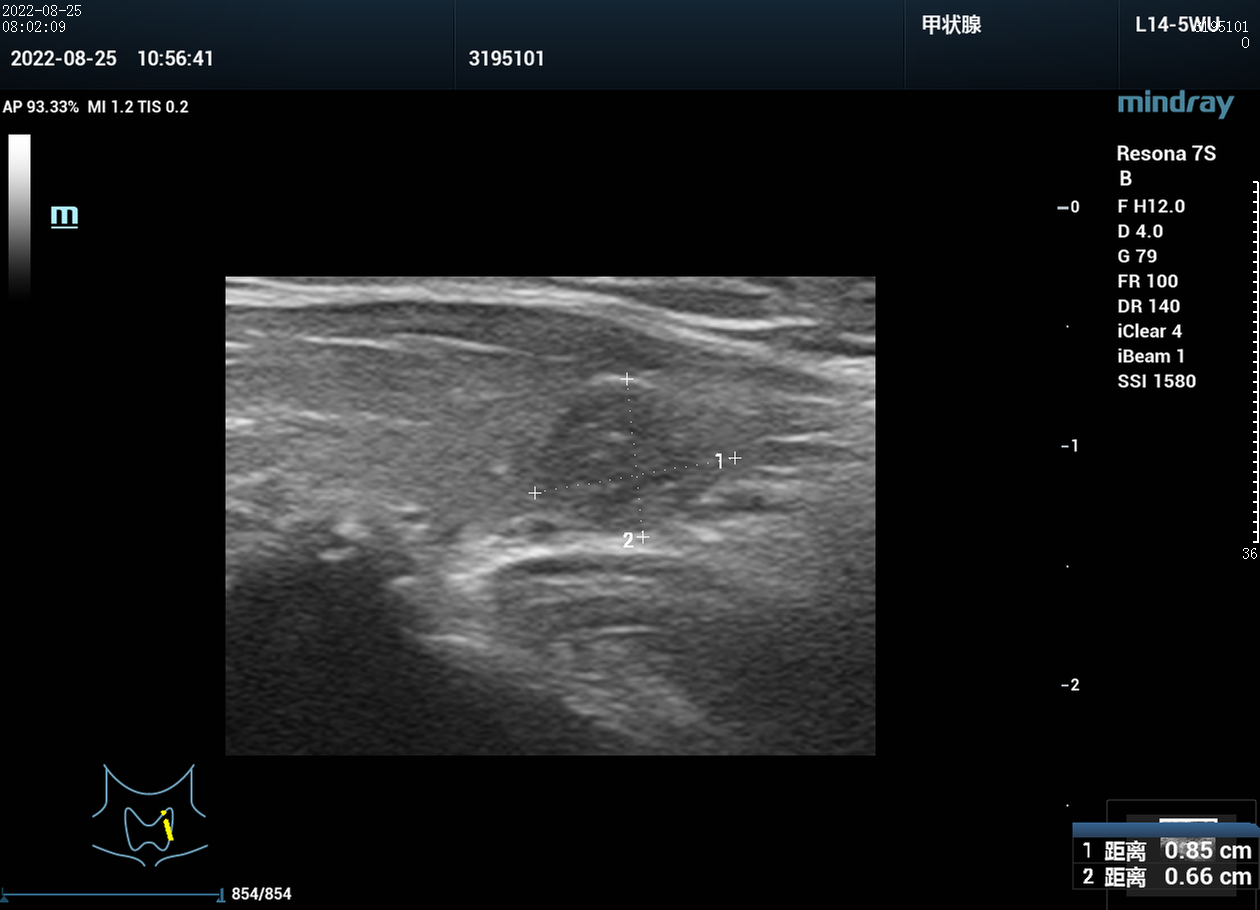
Thyroid ultrasound examination, with neck views.
Image 1: B-mode, longitudinal, with calipers.
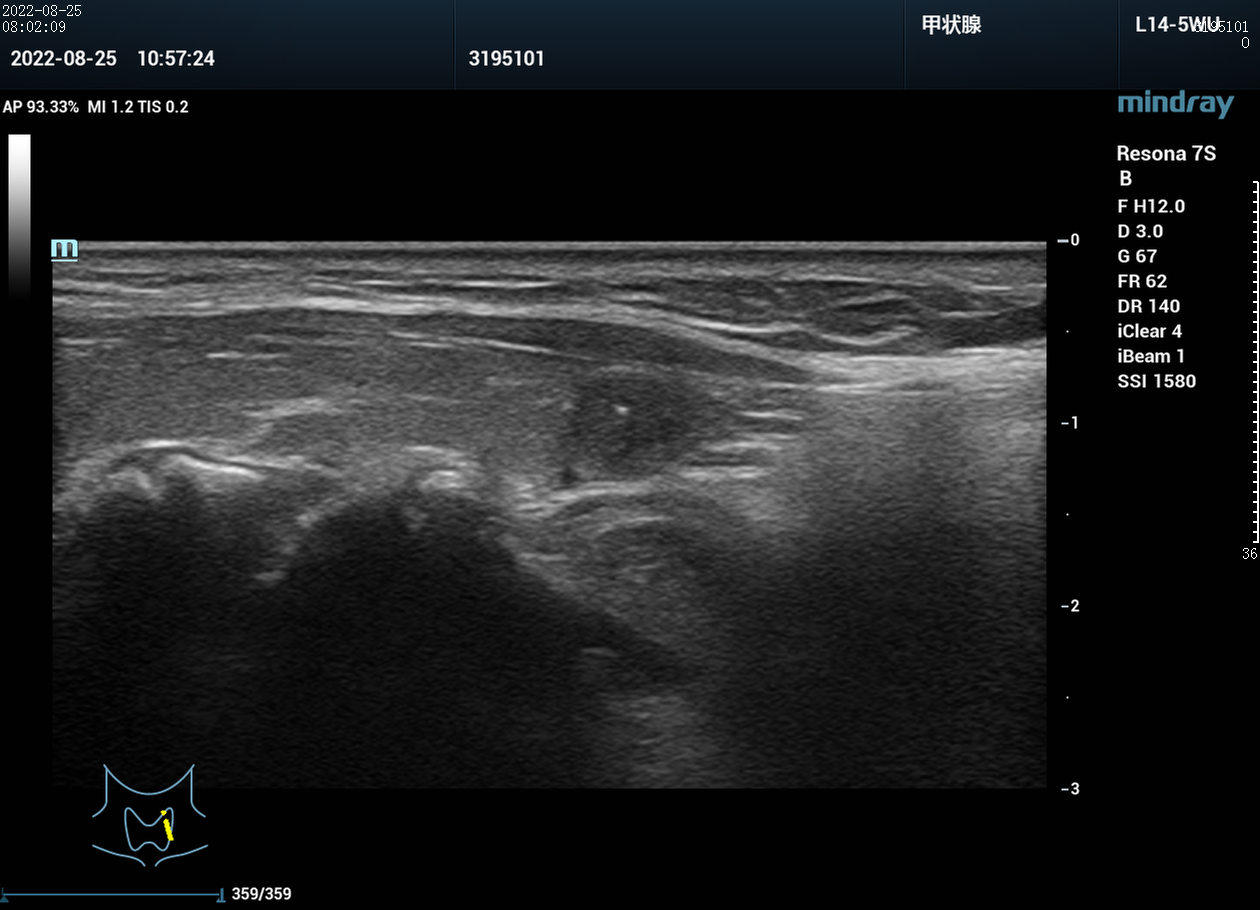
Image 2: B-mode.
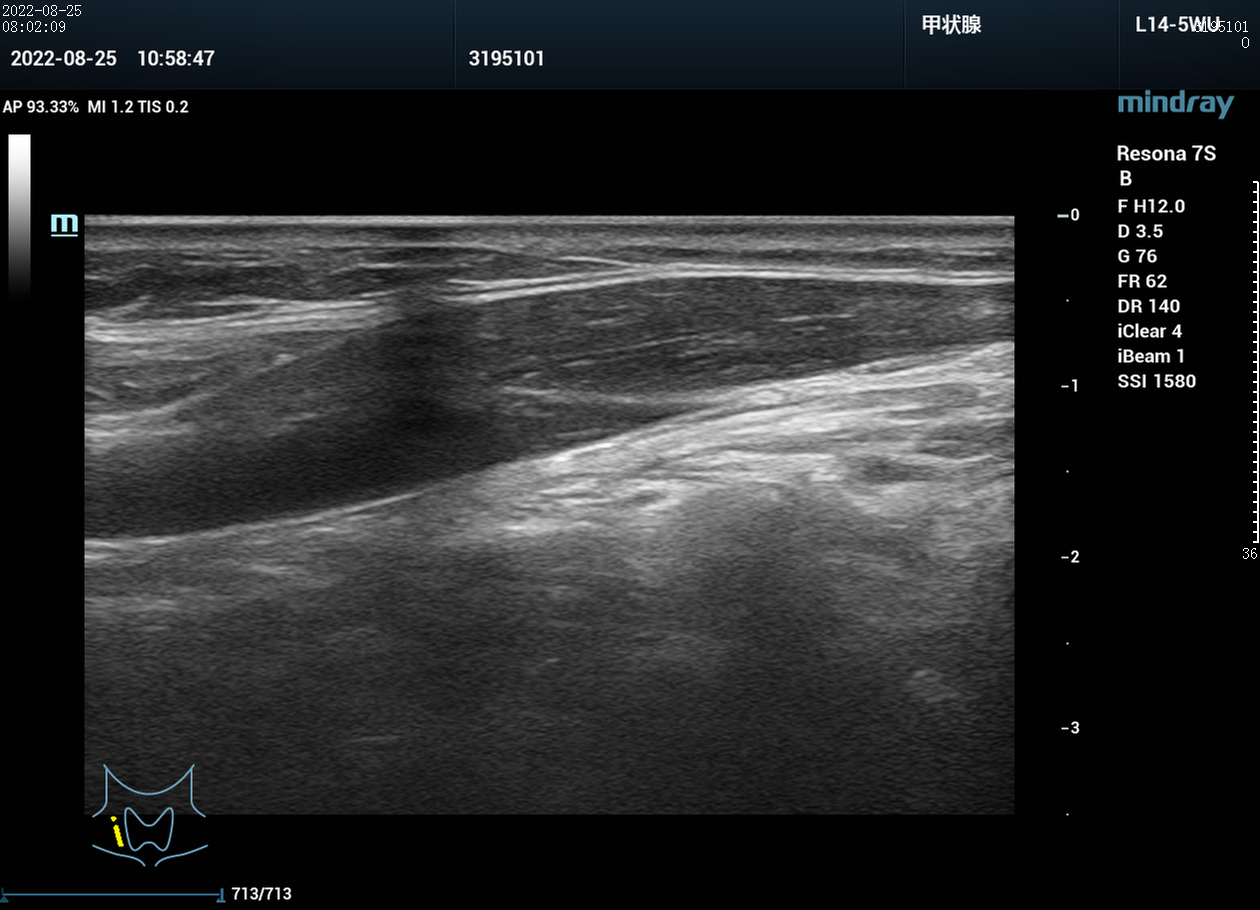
Image 3: B-mode.
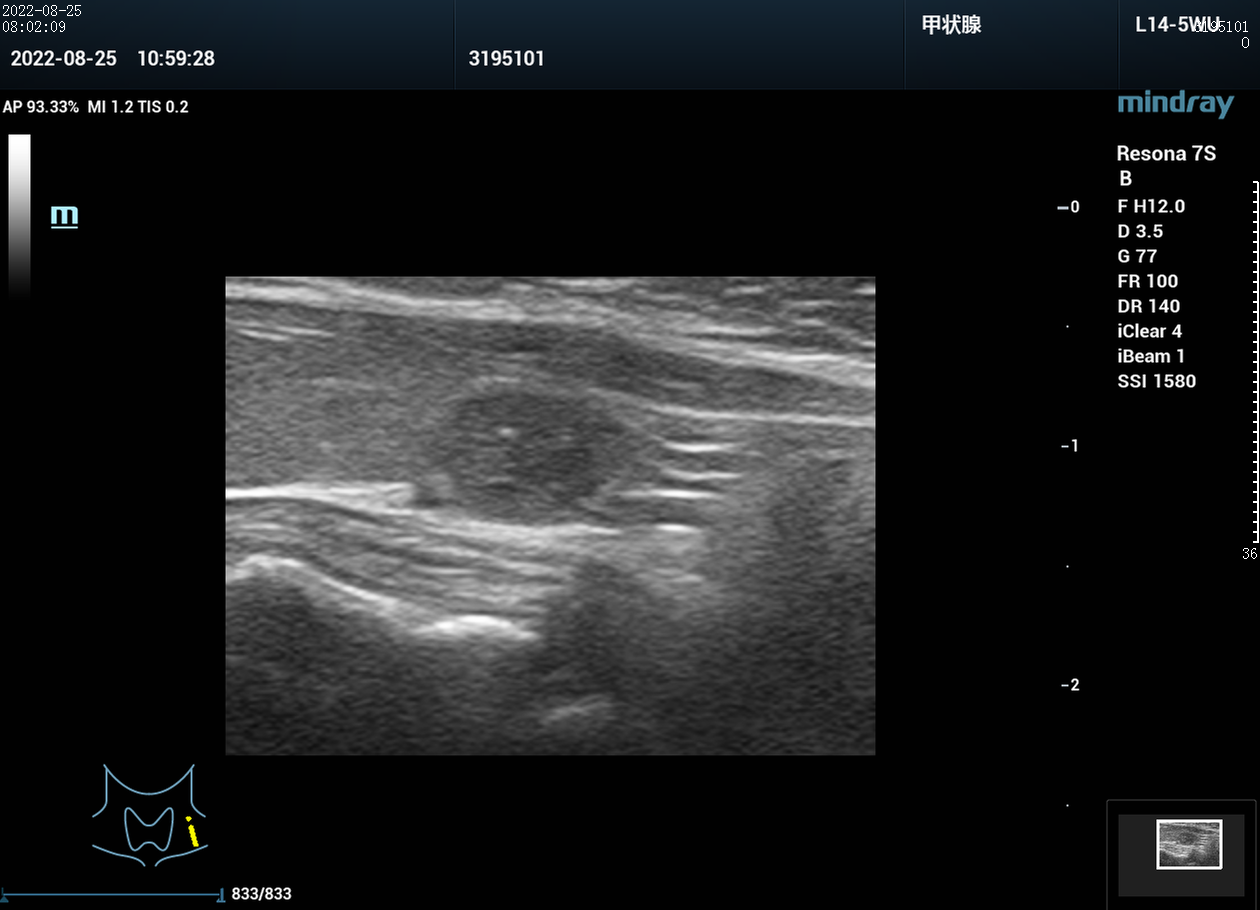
Image 4: B-mode.
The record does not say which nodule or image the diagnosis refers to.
The patient had thyroid surgery, and histology showed benign disease.